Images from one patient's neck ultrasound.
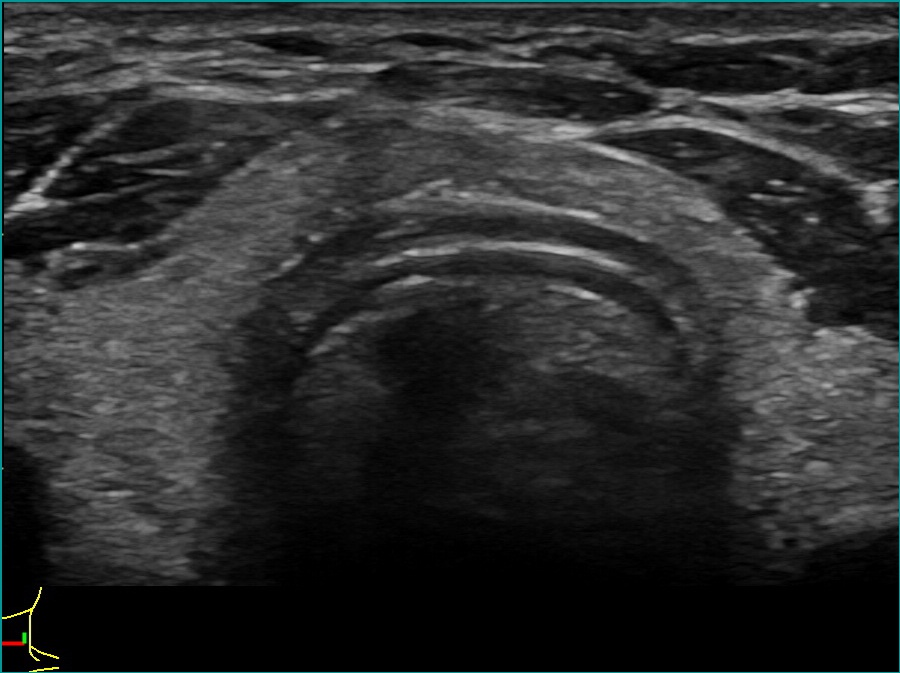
Image 1: Grey-scale.
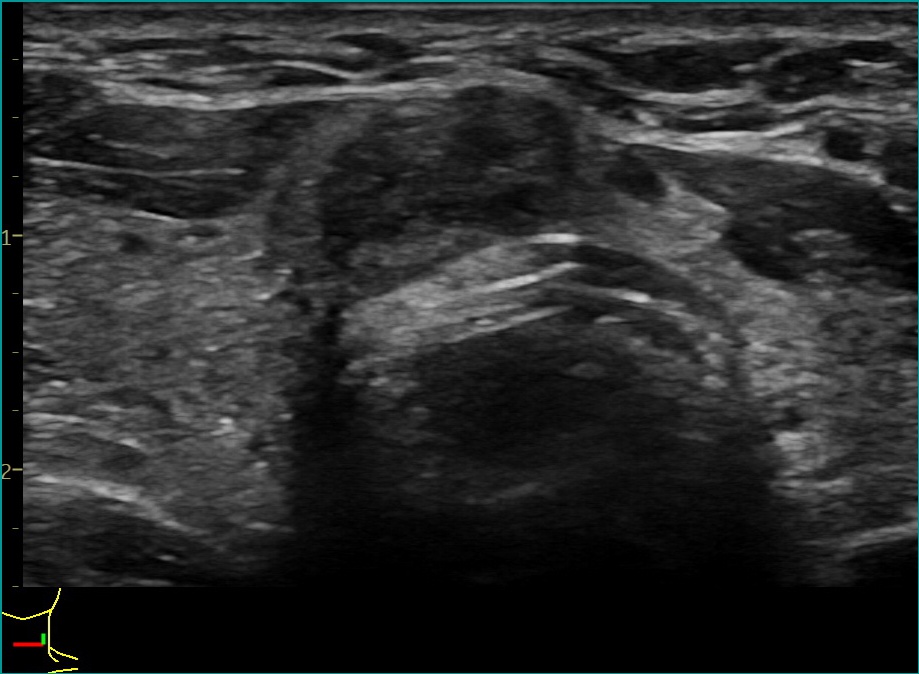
Image 2: Grey-scale, transverse.
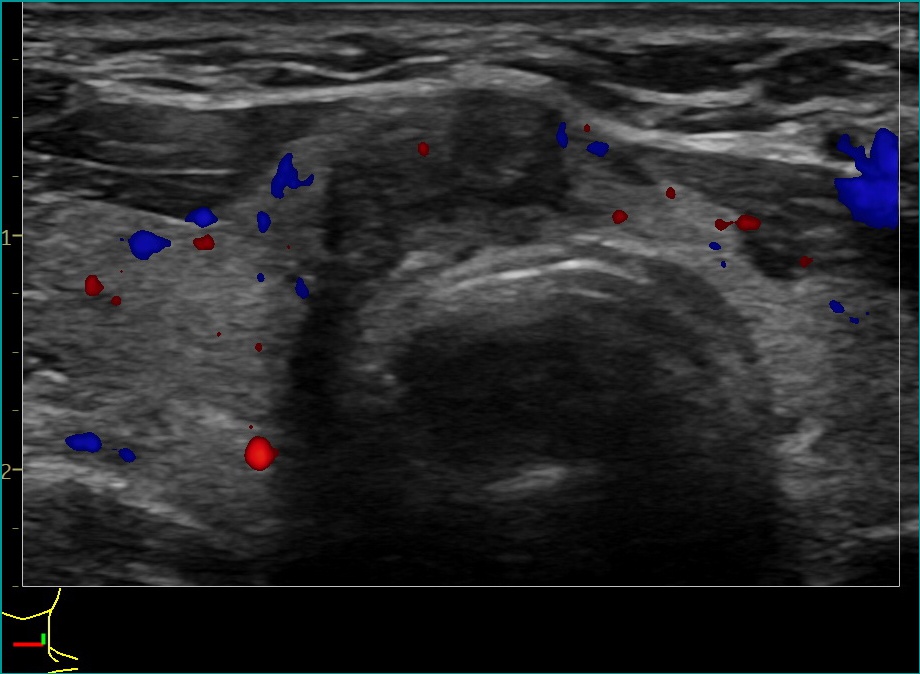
Image 3: Colour flow Doppler, transverse.
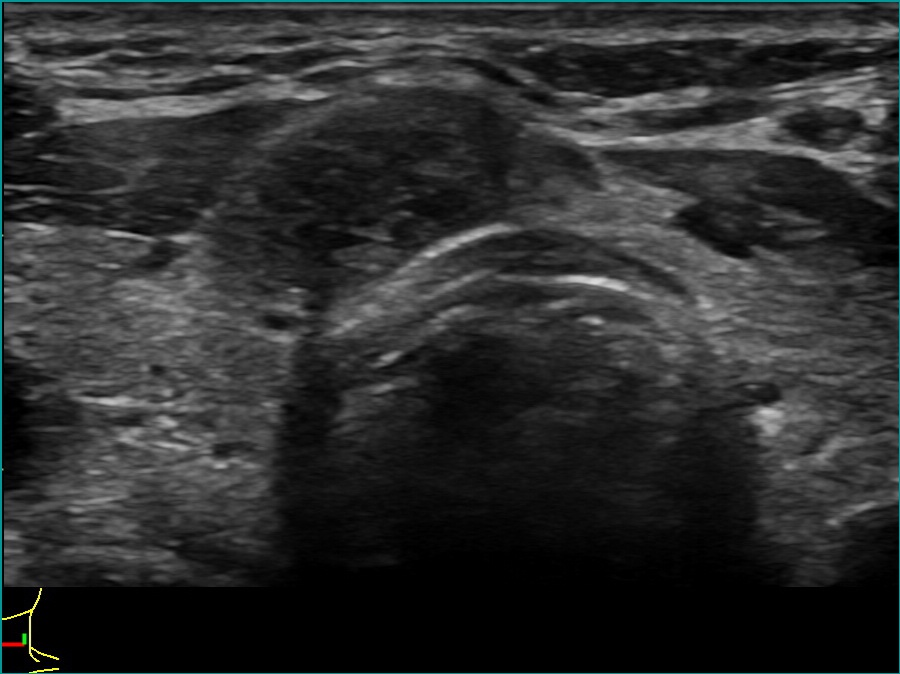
Image 4: Grey-scale, transverse.
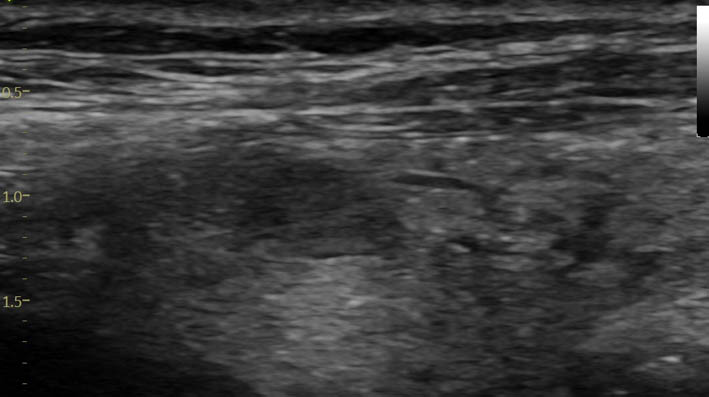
Image 5: Grey-scale.
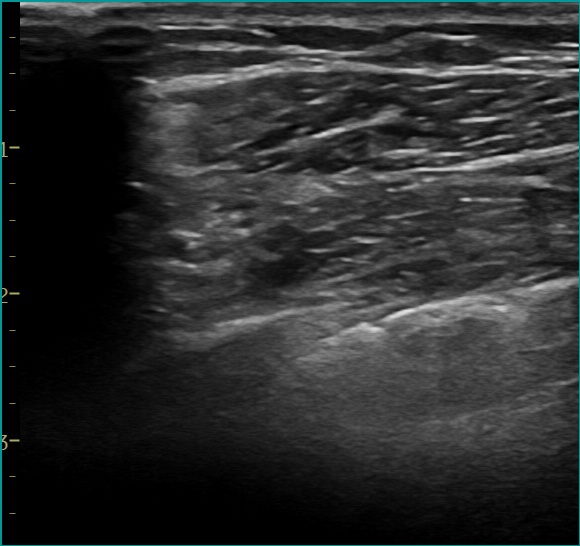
Image 6: Grey-scale.
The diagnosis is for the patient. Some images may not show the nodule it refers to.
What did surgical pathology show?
Pathology after thyroid surgery: malignant.